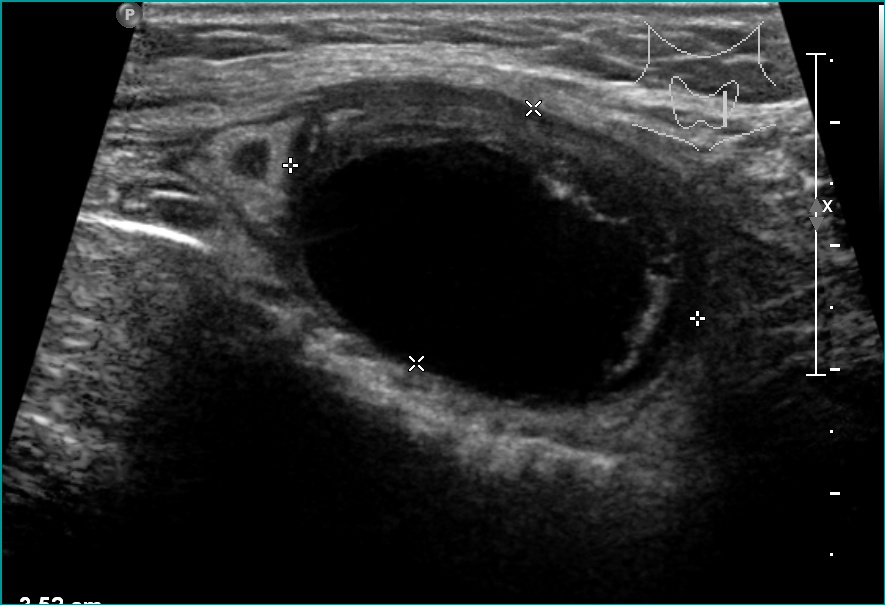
Thyroid and neck sonography.
Image 1: B-mode, longitudinal, with calipers.
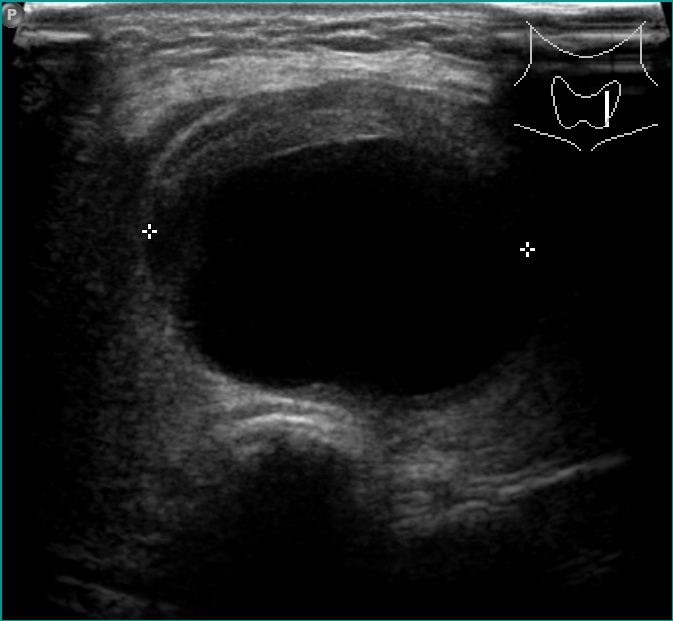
Image 2: B-mode, longitudinal, with calipers.
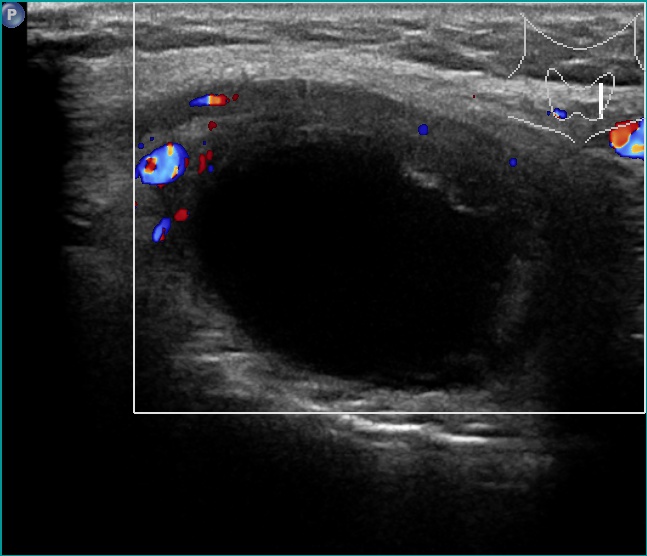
Image 3: Colour flow Doppler, longitudinal.
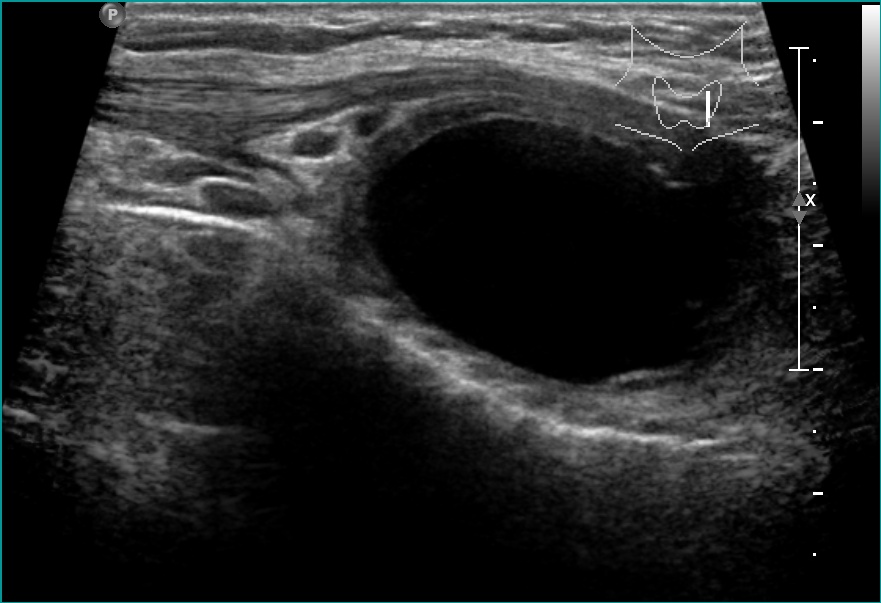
Image 4: B-mode, longitudinal.
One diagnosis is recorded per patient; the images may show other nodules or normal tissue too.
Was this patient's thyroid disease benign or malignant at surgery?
The patient had thyroid surgery, and histology showed benign disease.